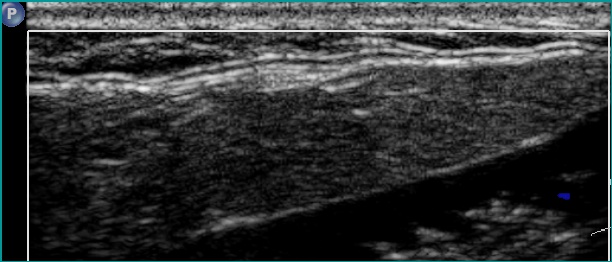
Thyroid sonography.
Image 1: Doppler, longitudinal.
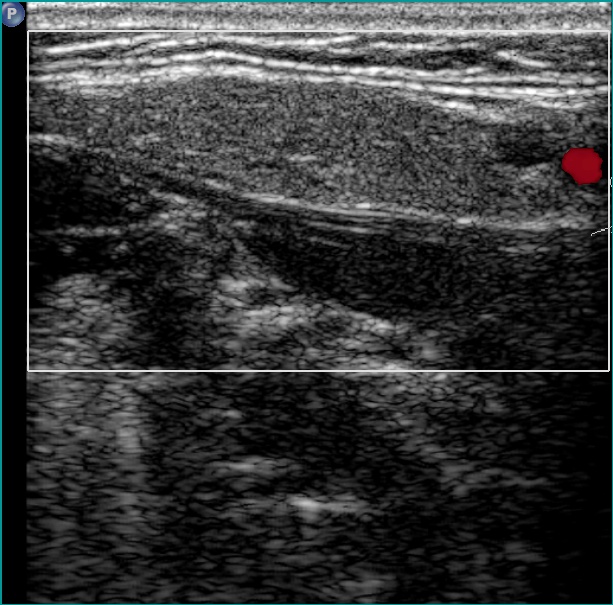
Image 2: Doppler, longitudinal.
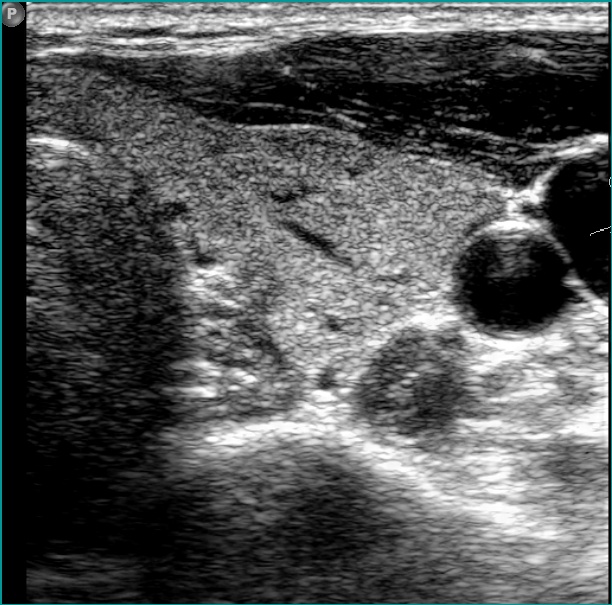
Image 3: B-mode, transverse.
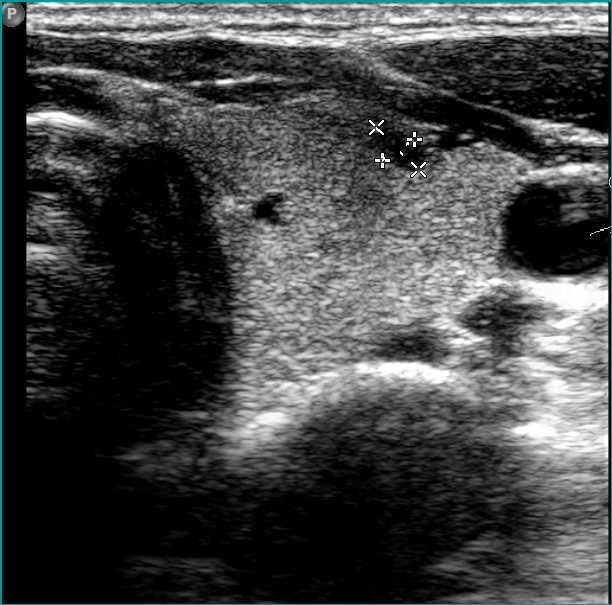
Image 4: B-mode, transverse, calipers placed.
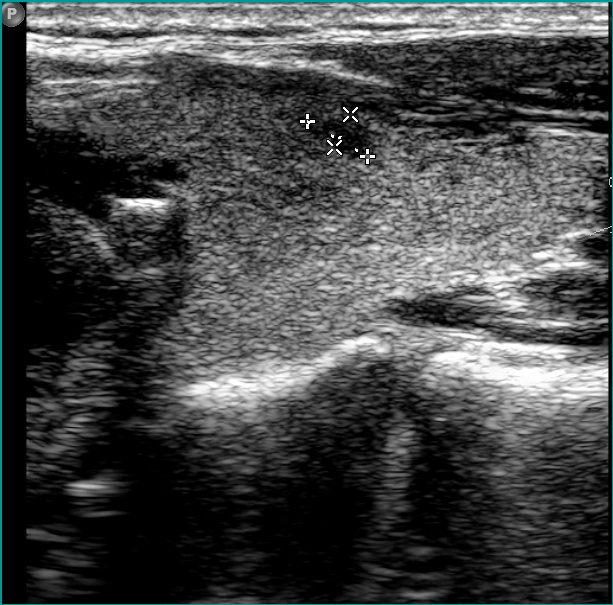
Image 5: B-mode, calipers placed.
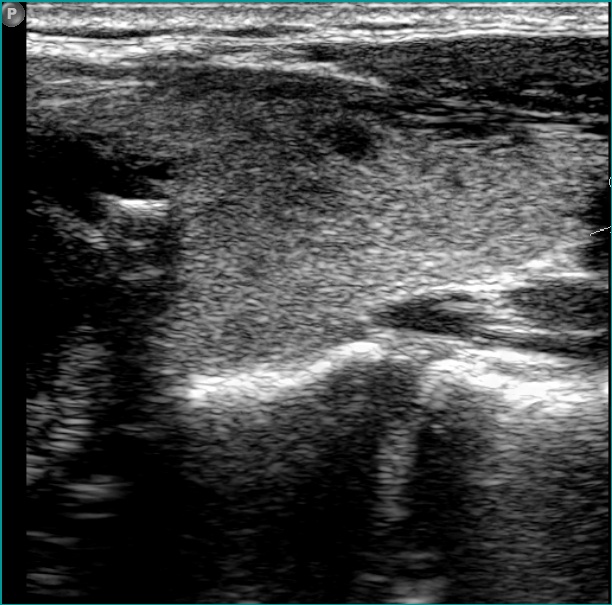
Image 6: B-mode.
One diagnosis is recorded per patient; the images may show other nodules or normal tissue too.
Pathology after thyroid surgery: malignant.